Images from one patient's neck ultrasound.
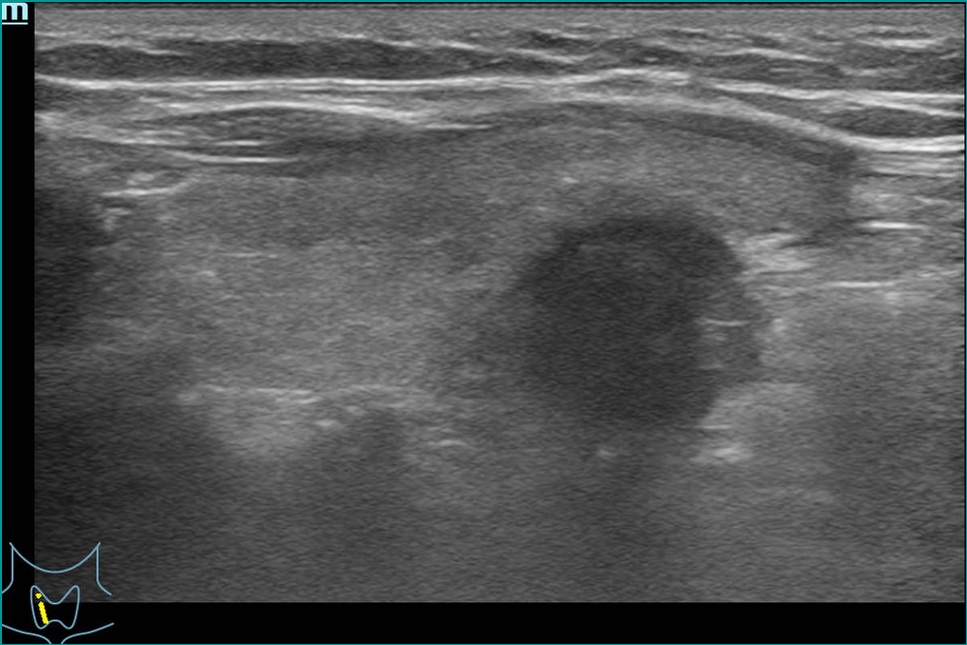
Image 1: B-mode.
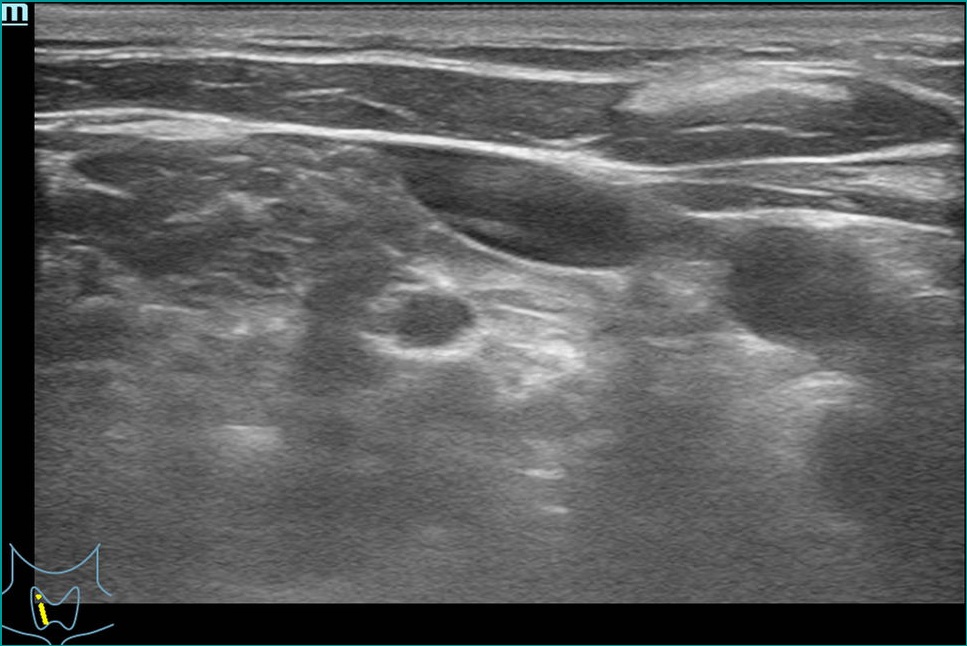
Image 2: B-mode.
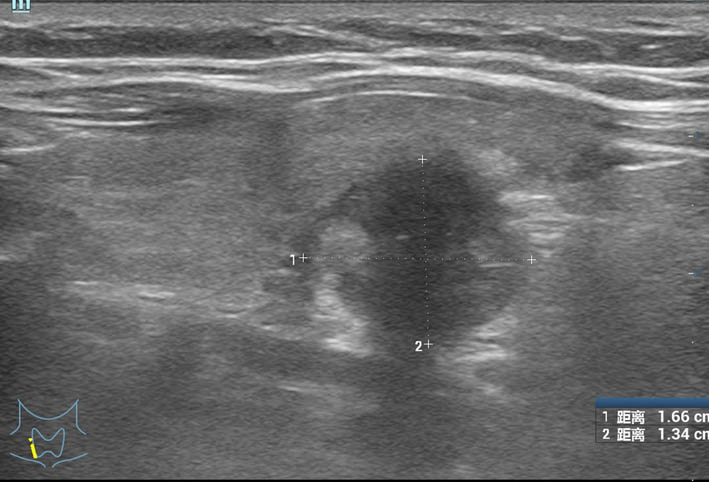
Image 3: B-mode, longitudinal, calipers placed.
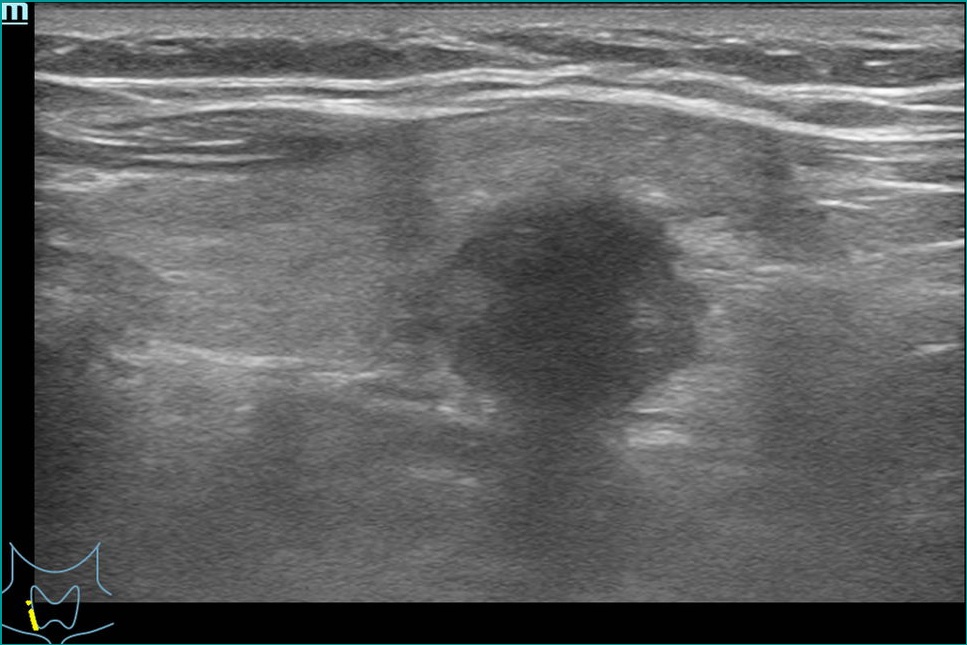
Image 4: B-mode.
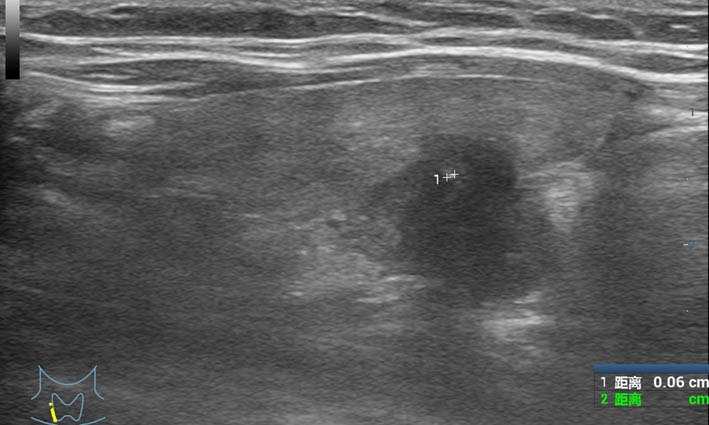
Image 5: B-mode, longitudinal, calipers placed.
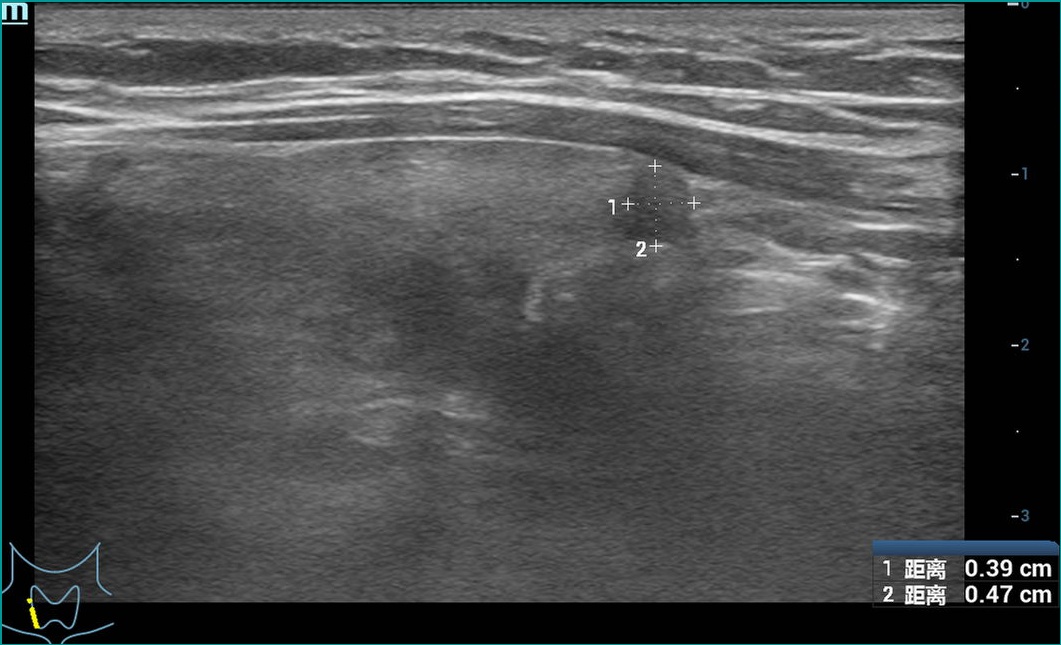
Image 6: B-mode, longitudinal, calipers placed.
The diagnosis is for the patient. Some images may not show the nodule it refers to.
The thyroid tissue removed at surgery was malignant on histology.